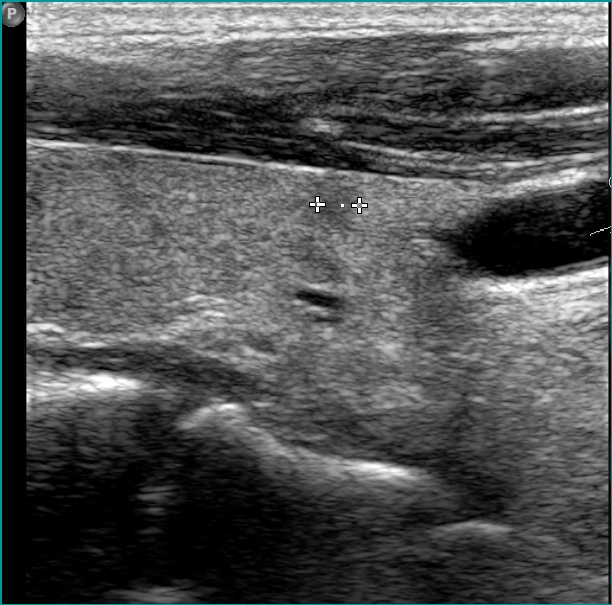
Thyroid and neck sonography.
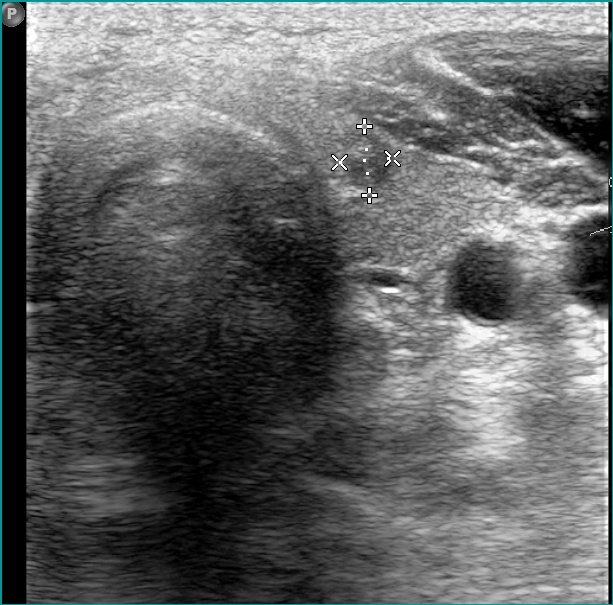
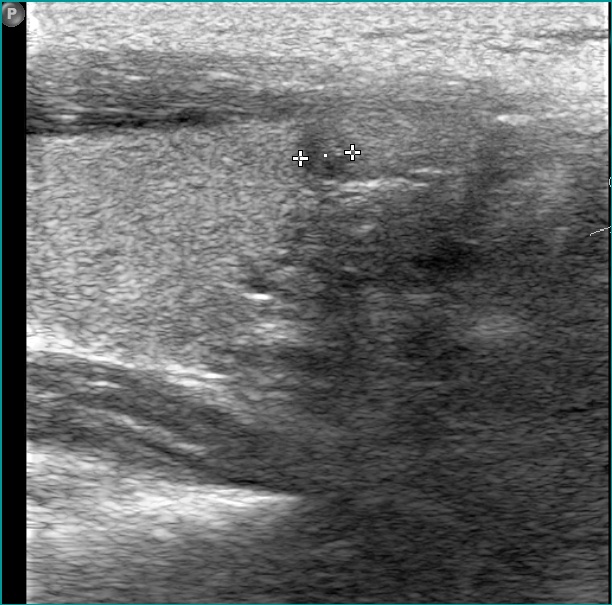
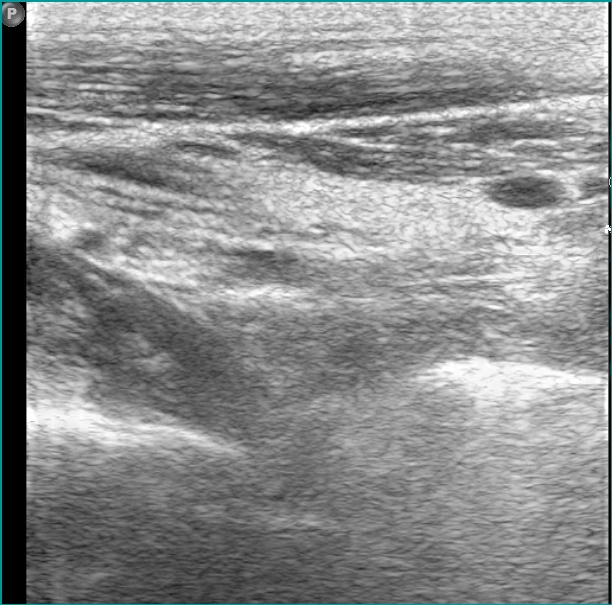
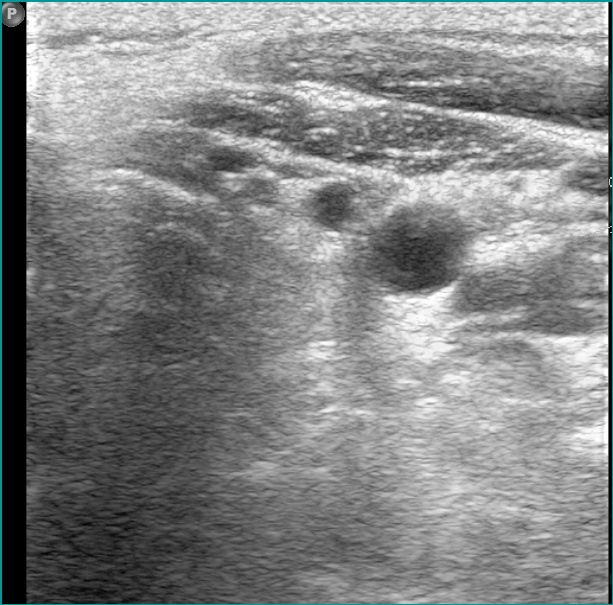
Grey-scale: all images. Transverse: image 2. Calipers are placed on images 1, 2 and 3.
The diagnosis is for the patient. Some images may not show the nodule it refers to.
Surgical histology: malignant.